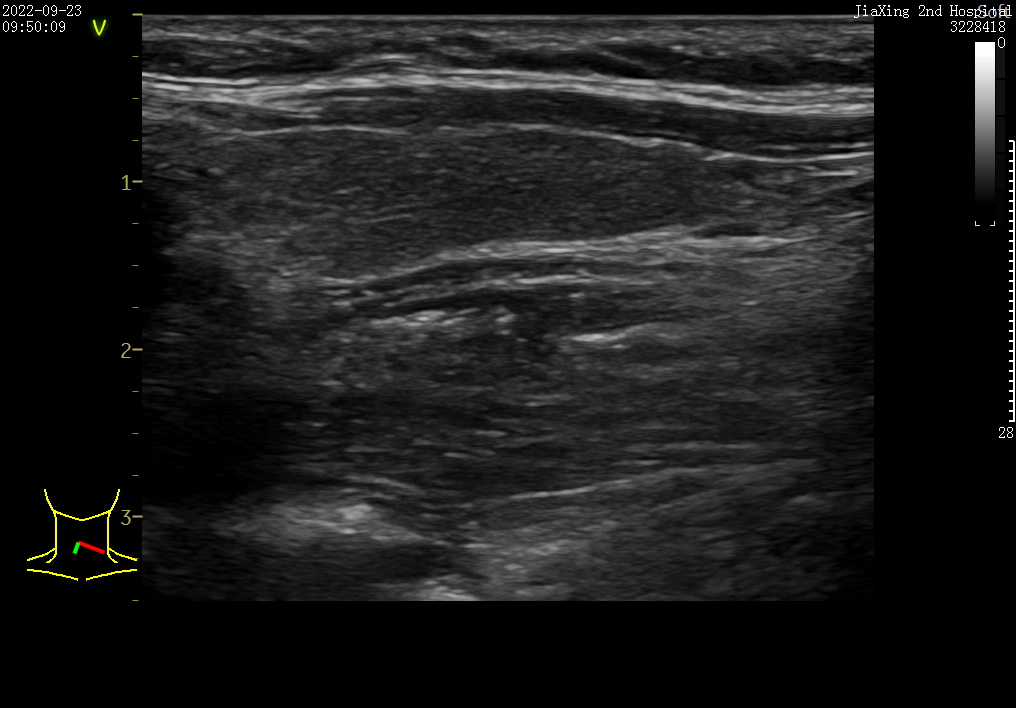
Ultrasound of the thyroid and neck.
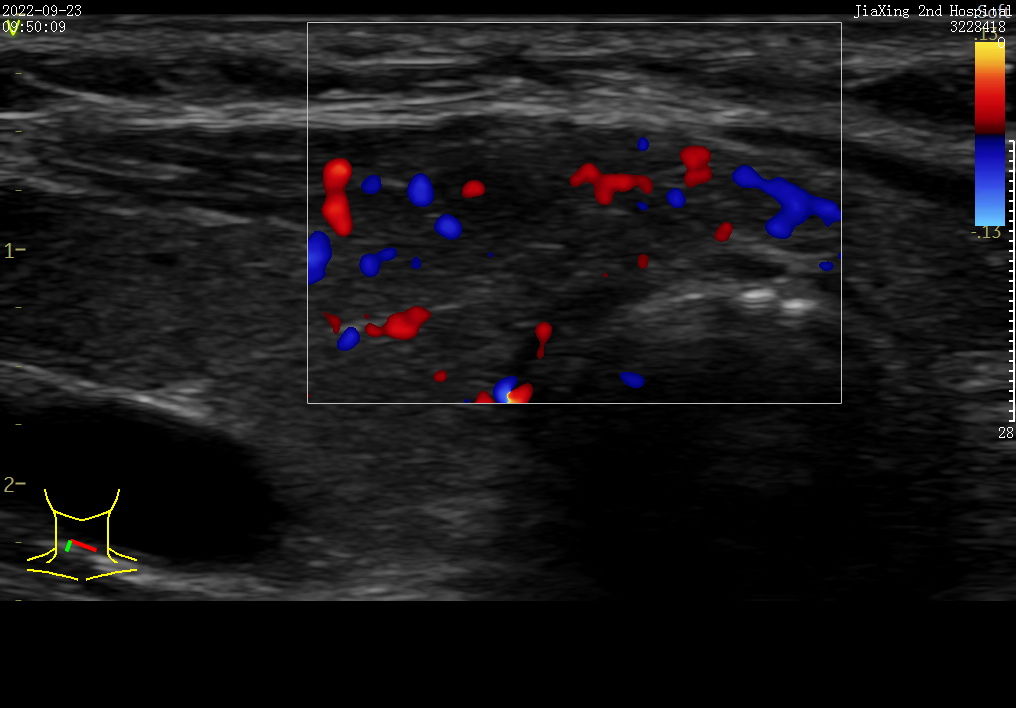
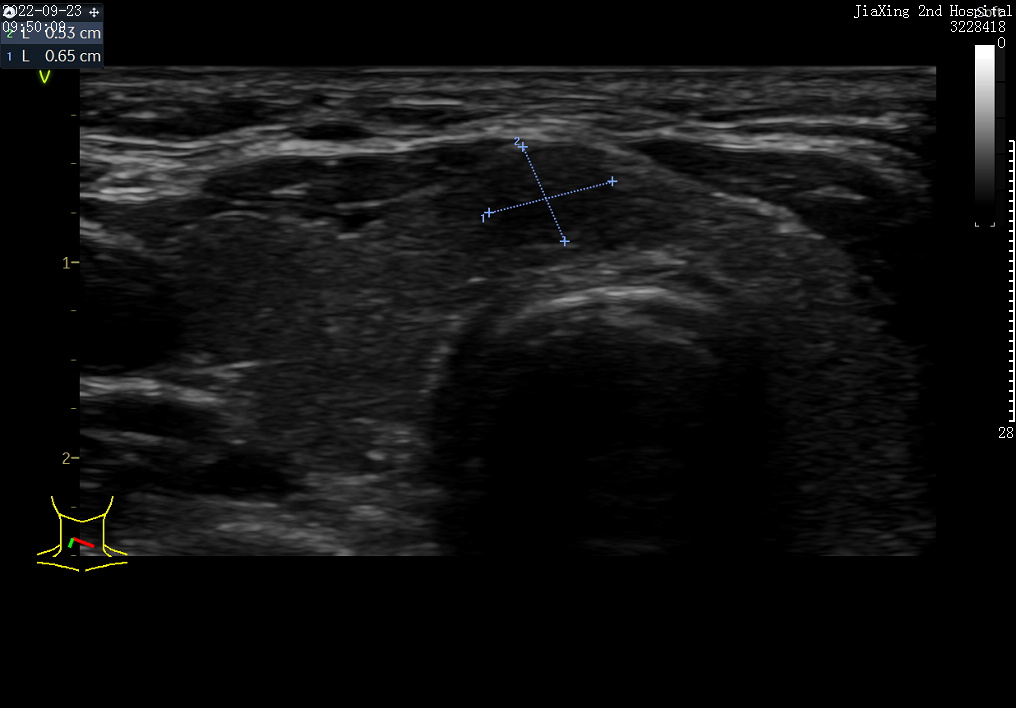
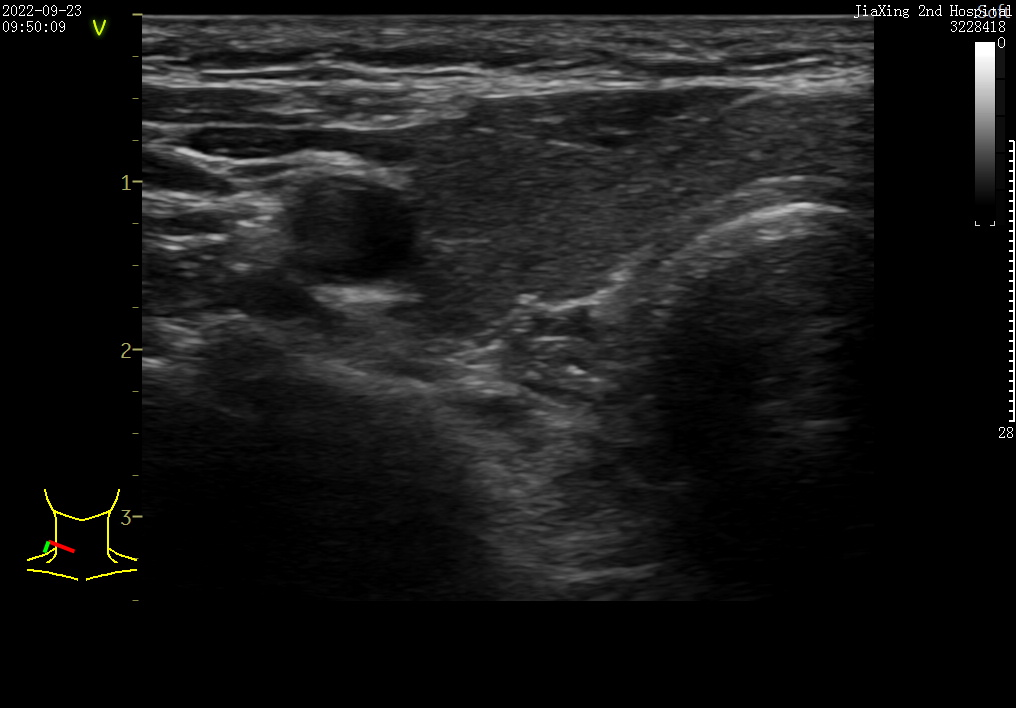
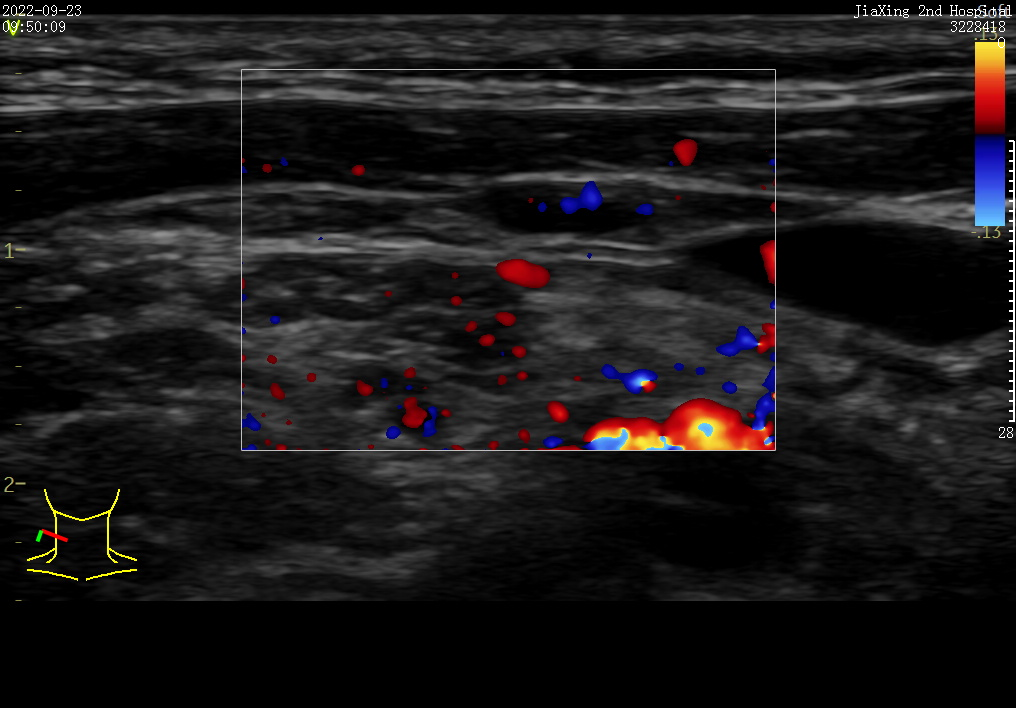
Grey-scale: images 1, 3 and 4. Colour flow Doppler: images 2 and 5. Transverse: images 3 and 4. Calipers are placed on image 3.
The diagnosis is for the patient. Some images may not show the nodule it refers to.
Pathology after thyroid surgery: malignant.